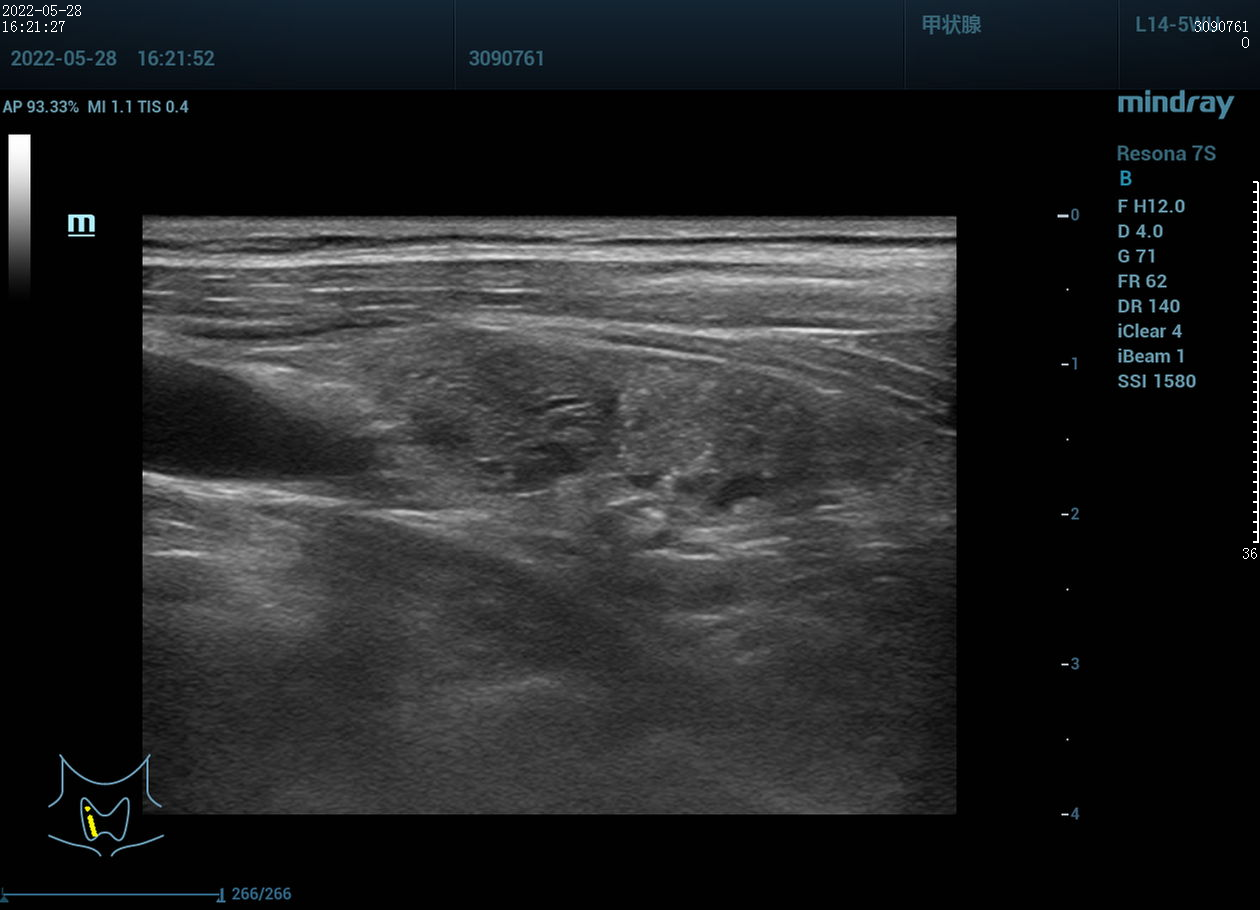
Thyroid and neck sonography.
Image 1: Grey-scale.
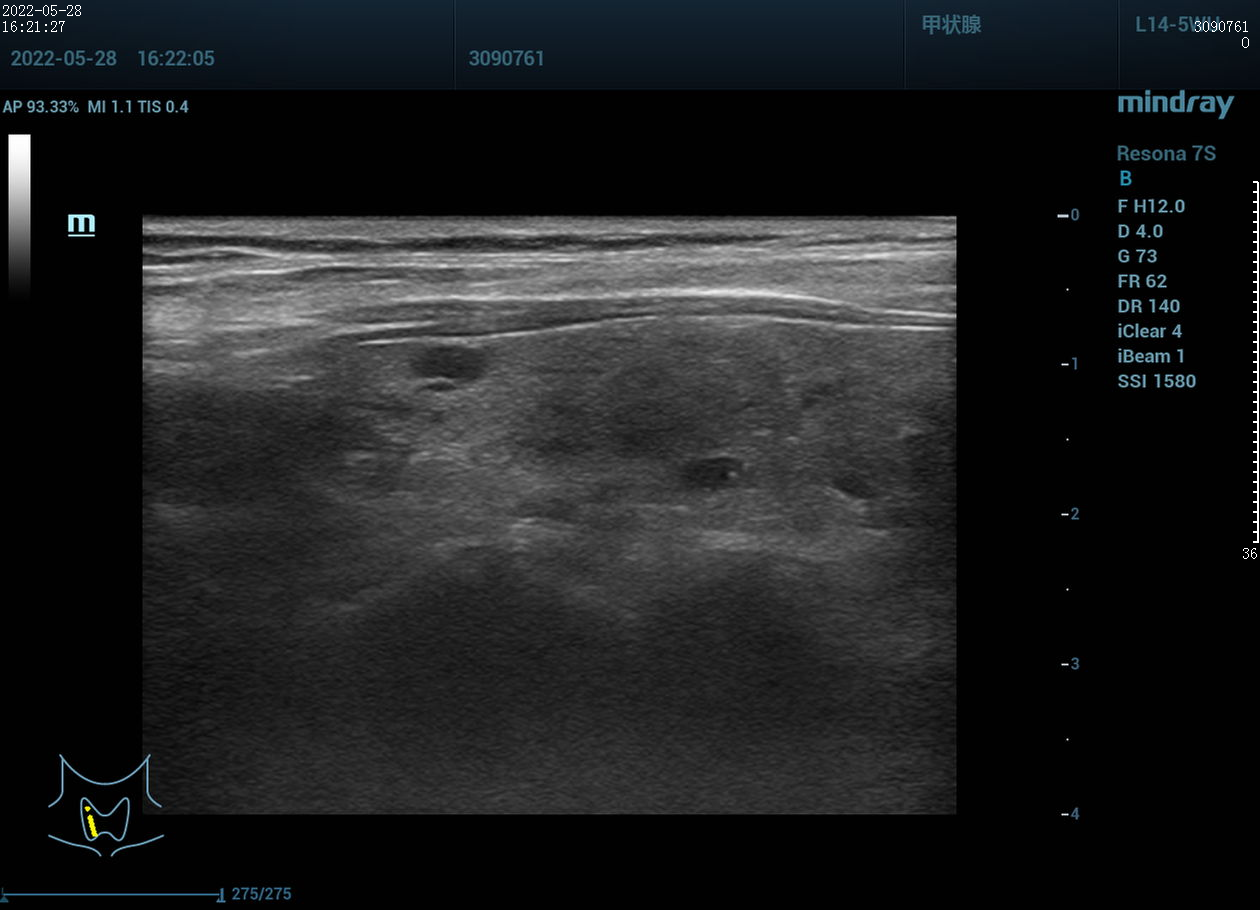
Image 2: Grey-scale.
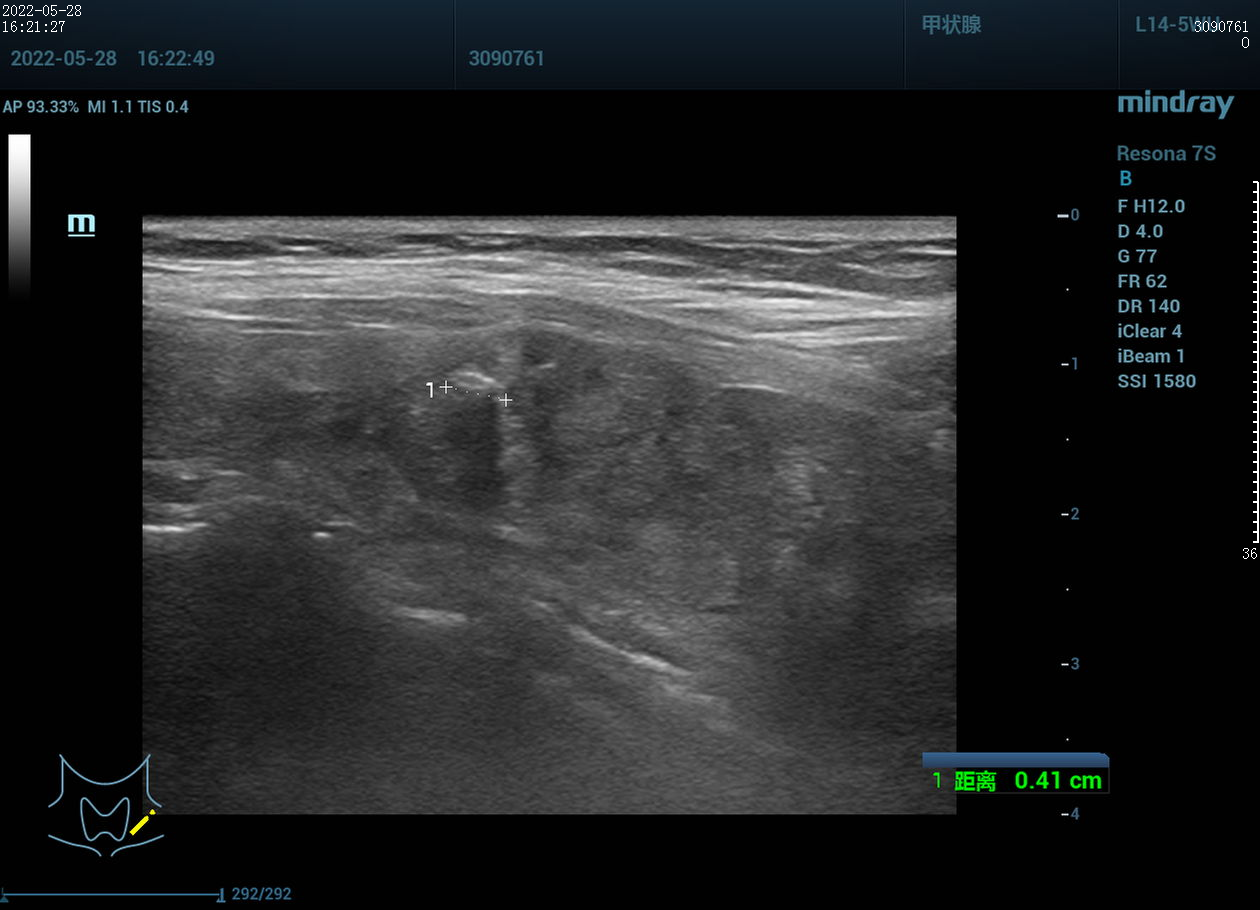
Image 3: Grey-scale, with calipers.
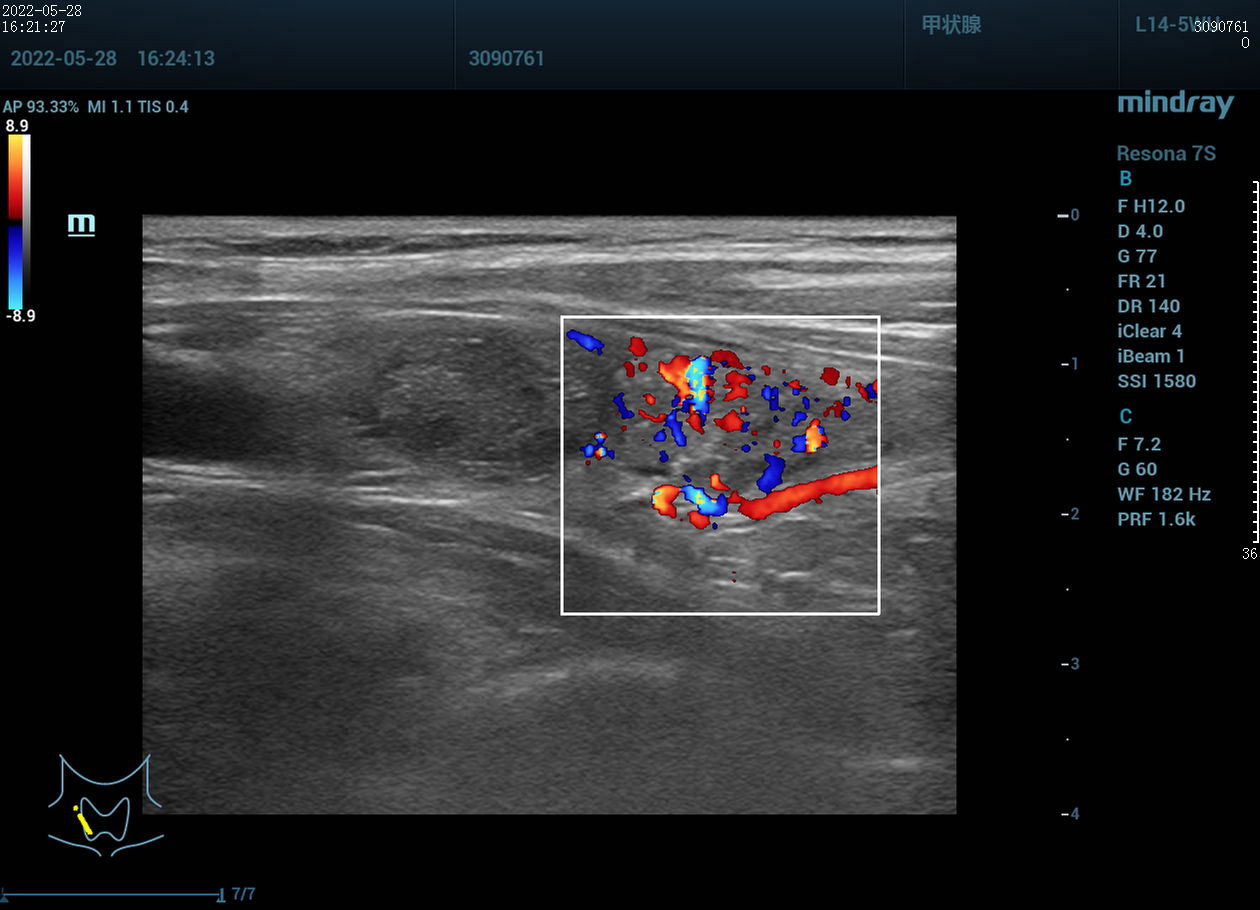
Image 4: Colour flow Doppler.
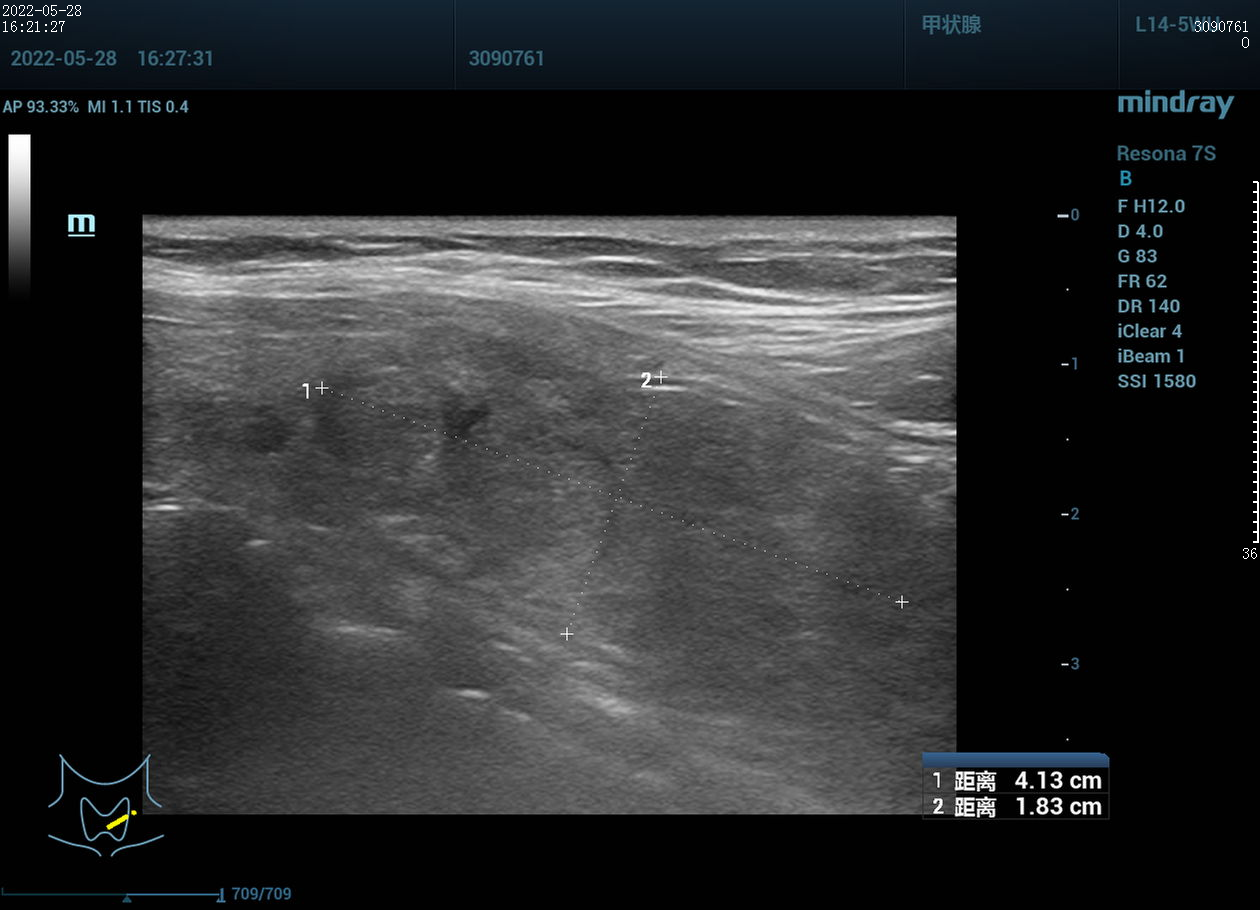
Image 5: Grey-scale, with calipers.
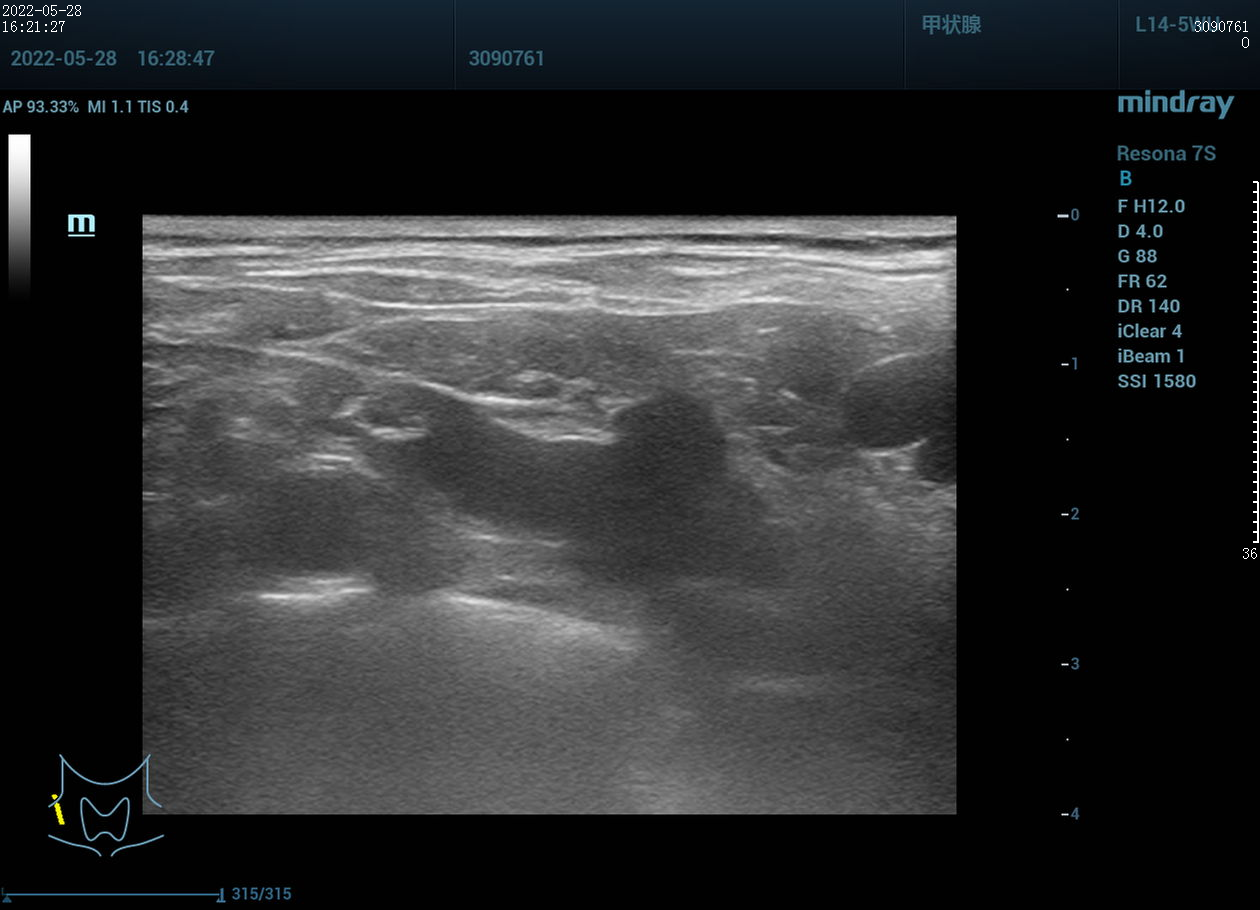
Image 6: Grey-scale.
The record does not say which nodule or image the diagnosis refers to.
Histology (surgical specimen): benign.